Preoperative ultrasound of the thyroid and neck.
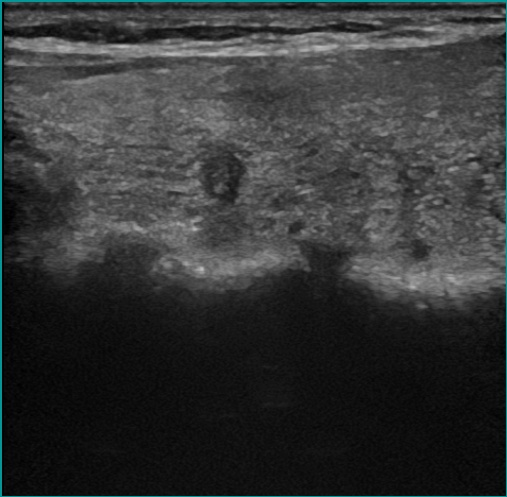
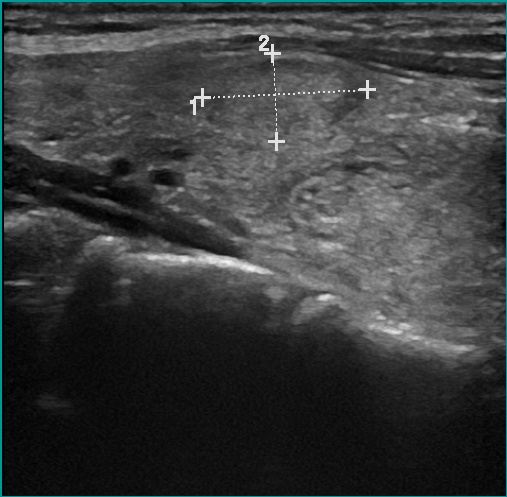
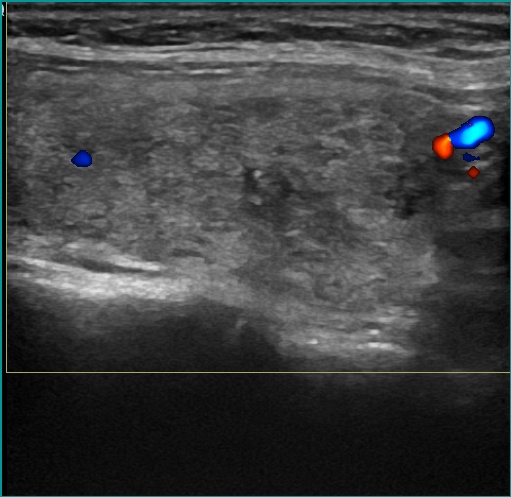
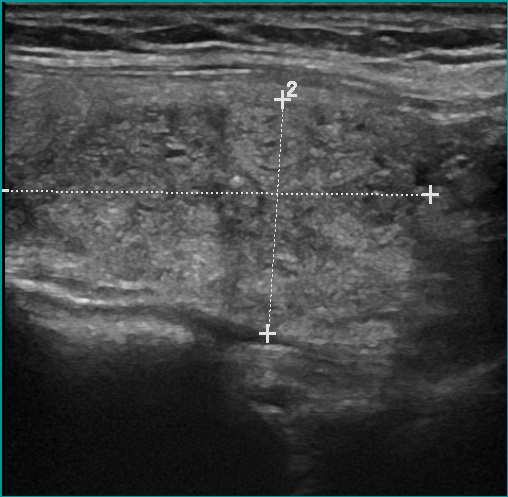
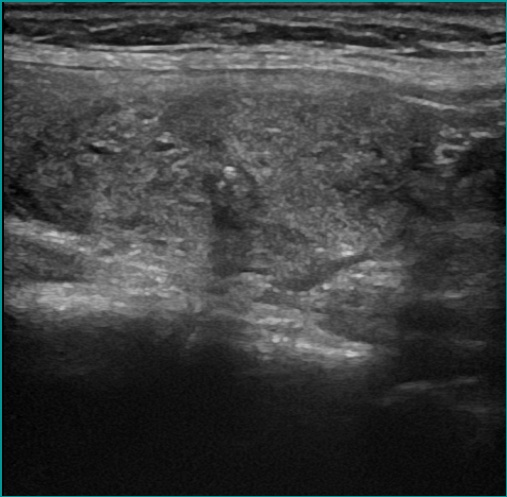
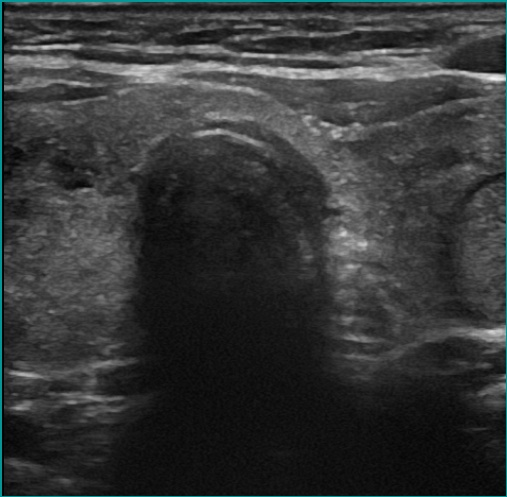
B-mode: images 1, 2, 4, 5 and 6. Colour flow Doppler: image 3. Transverse: image 6. Longitudinal: image 3. Calipers on images 2 and 4.
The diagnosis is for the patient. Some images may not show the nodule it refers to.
Pathology after thyroid surgery: malignant.